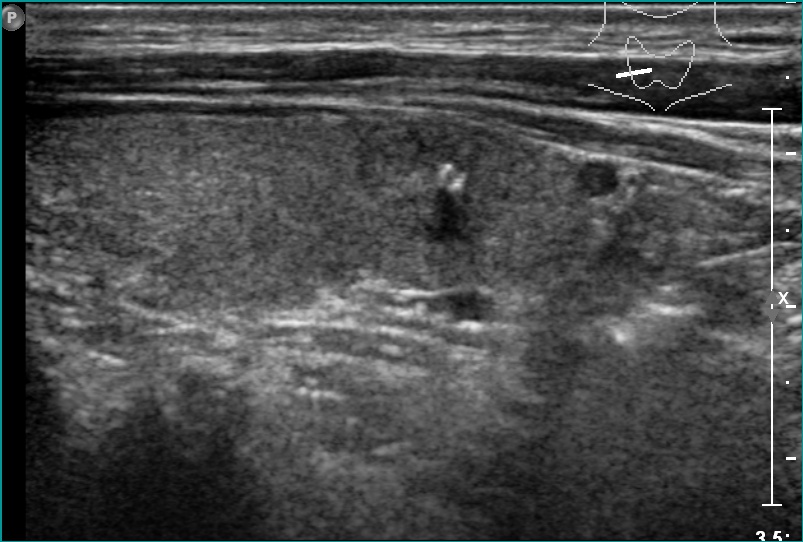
Neck ultrasound for thyroid disease.
Image 1: Grey-scale.
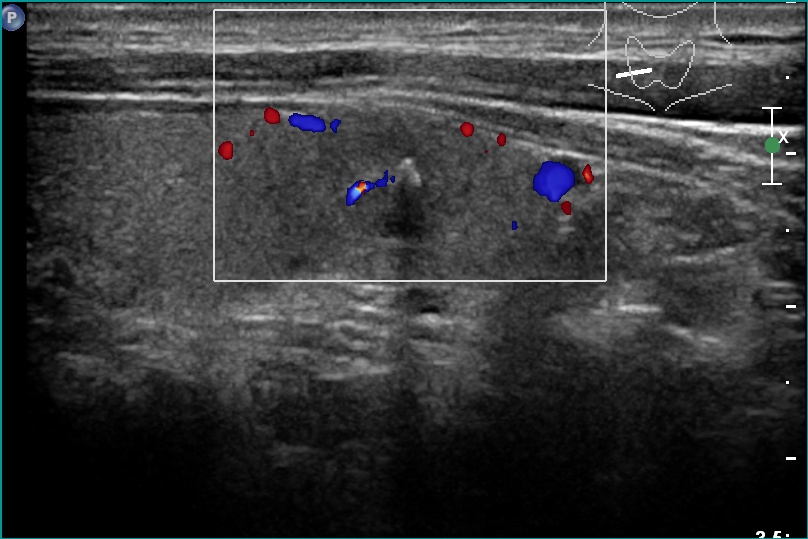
Image 2: Colour flow Doppler, transverse.
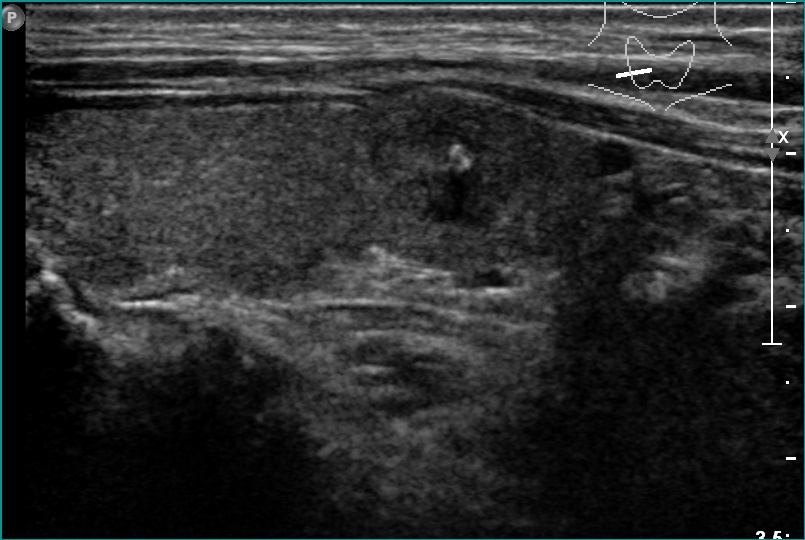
Image 3: Grey-scale, transverse.
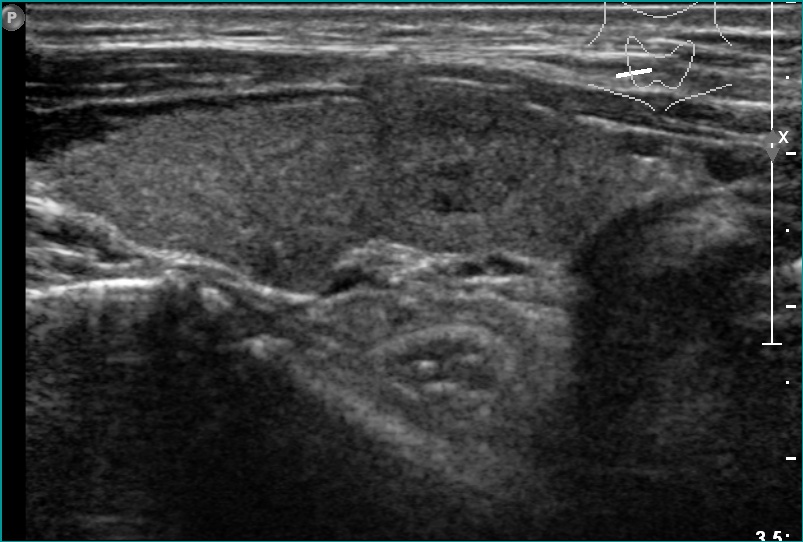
Image 4: Grey-scale, transverse.
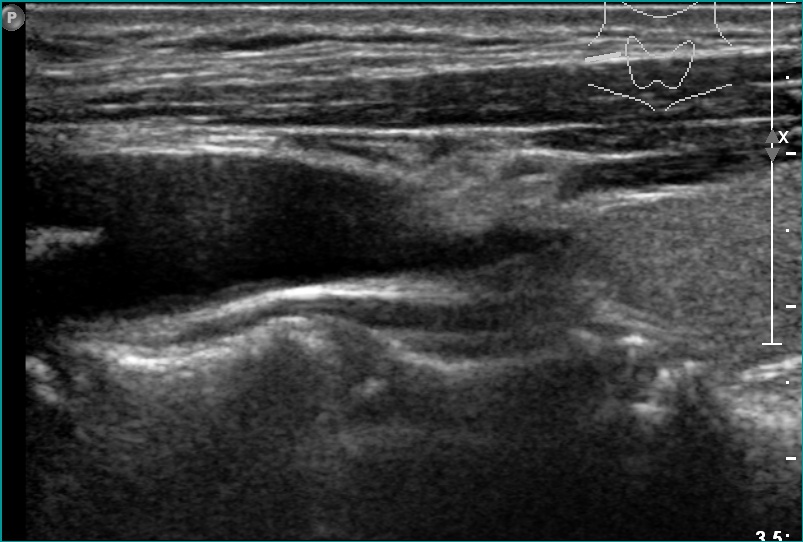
Image 5: Grey-scale.
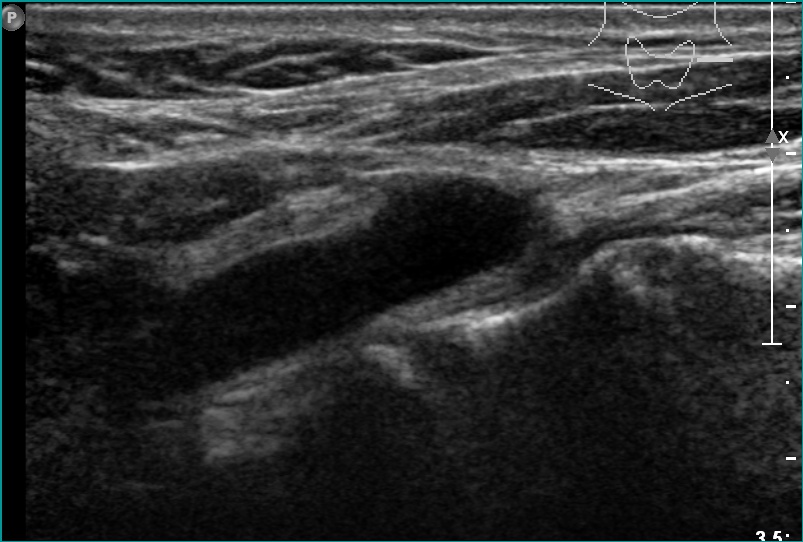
Image 6: Grey-scale.
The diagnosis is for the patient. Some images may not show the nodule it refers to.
Histology (surgical specimen): benign.